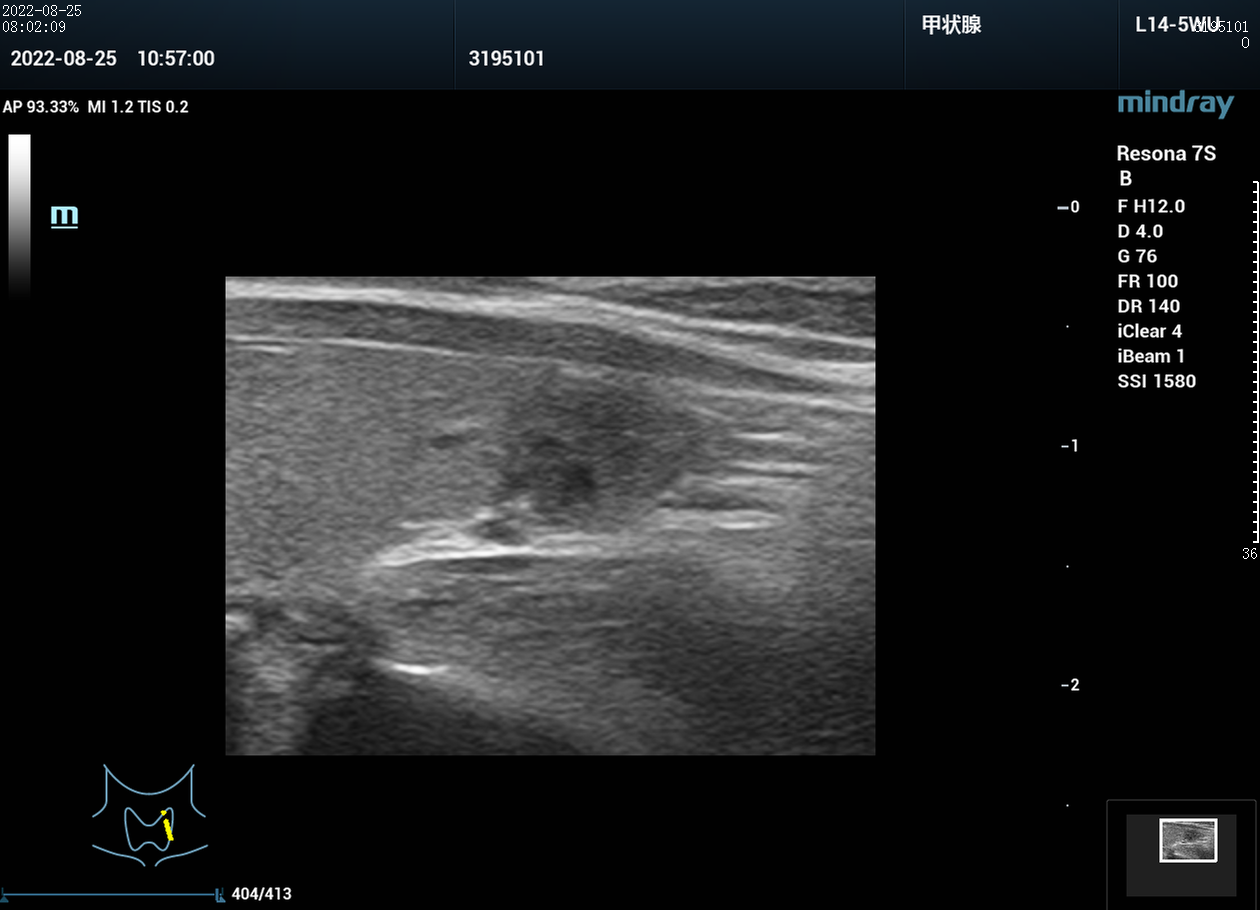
Thyroid and neck sonography.
Image 1: Grey-scale, longitudinal.
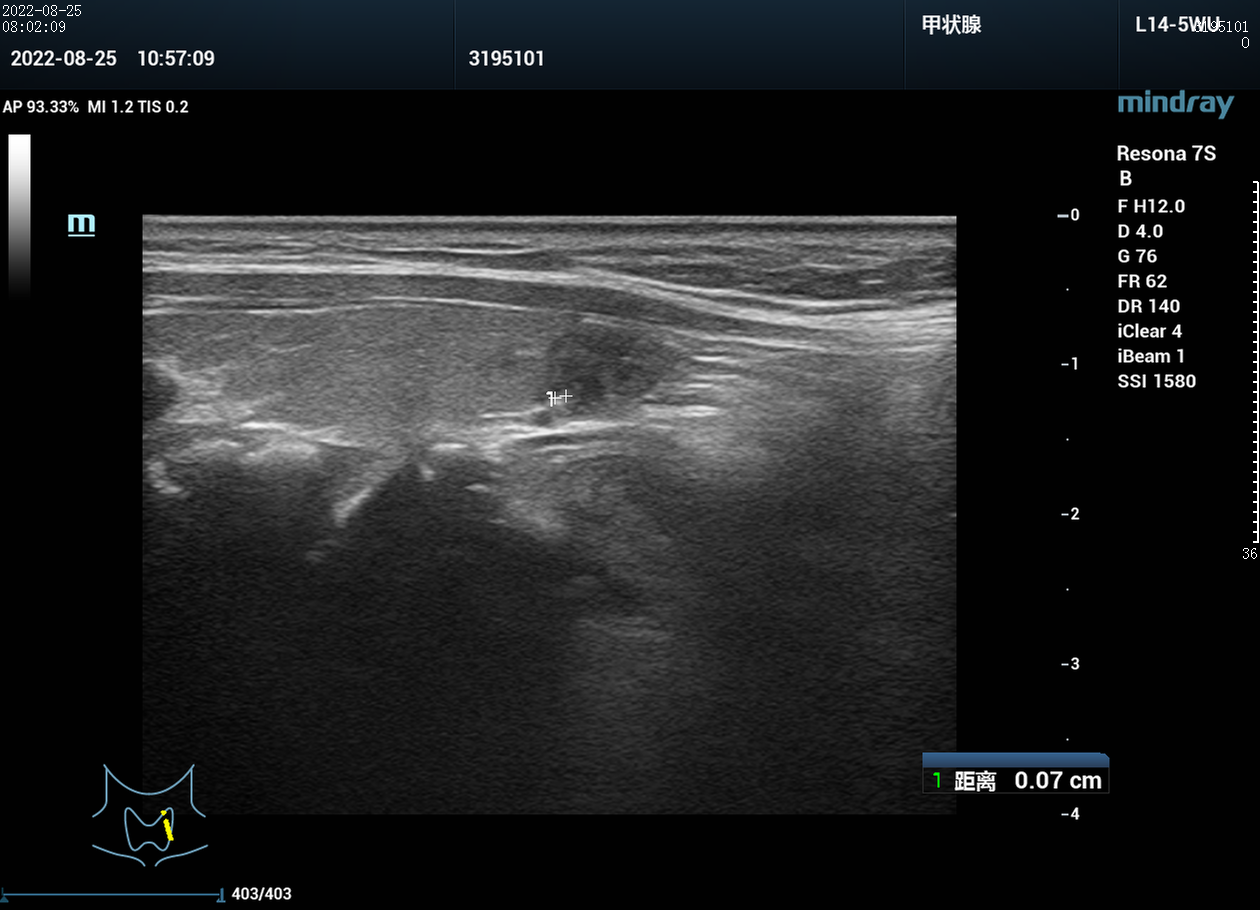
Image 2: Grey-scale, with calipers.
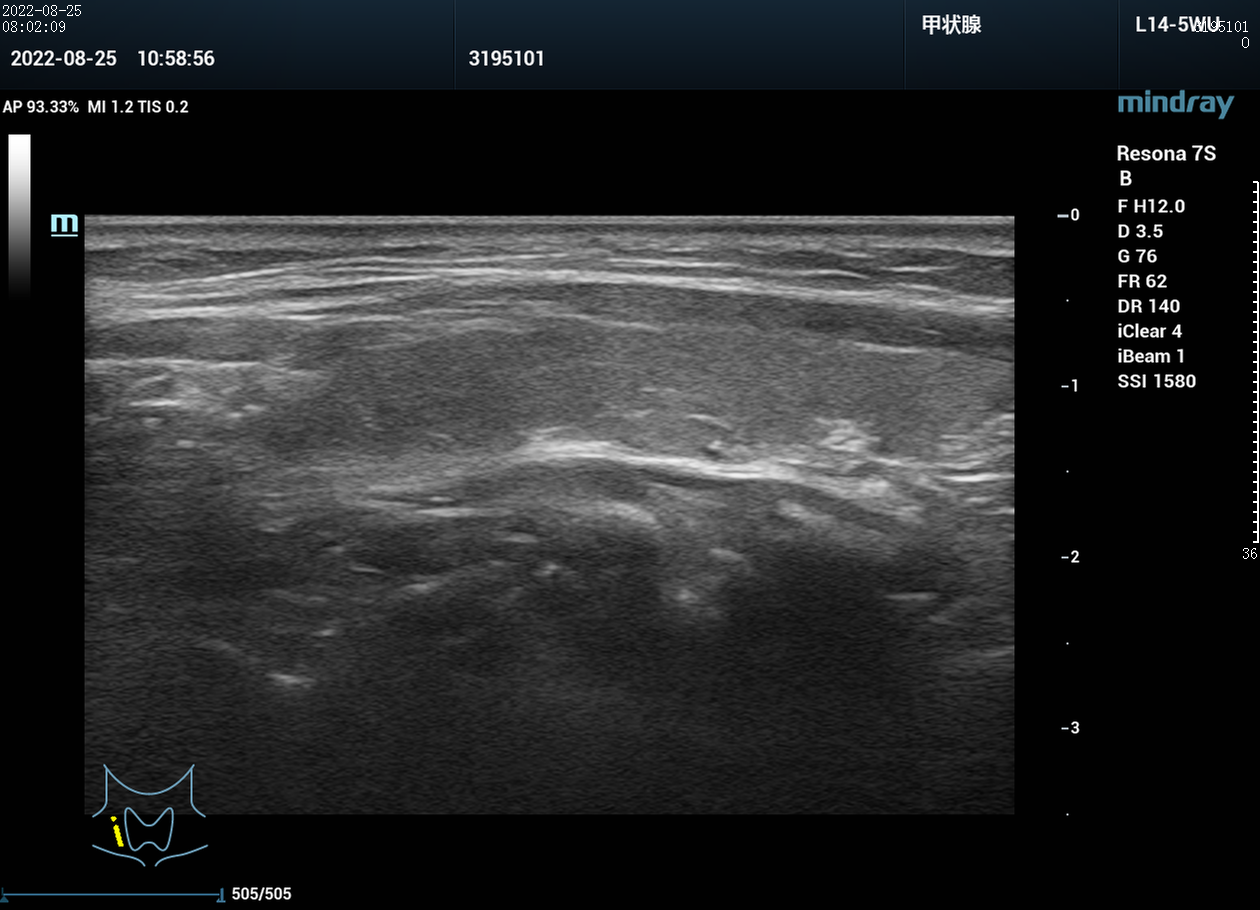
Image 3: Grey-scale.
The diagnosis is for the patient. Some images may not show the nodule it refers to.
Pathology after thyroid surgery: benign.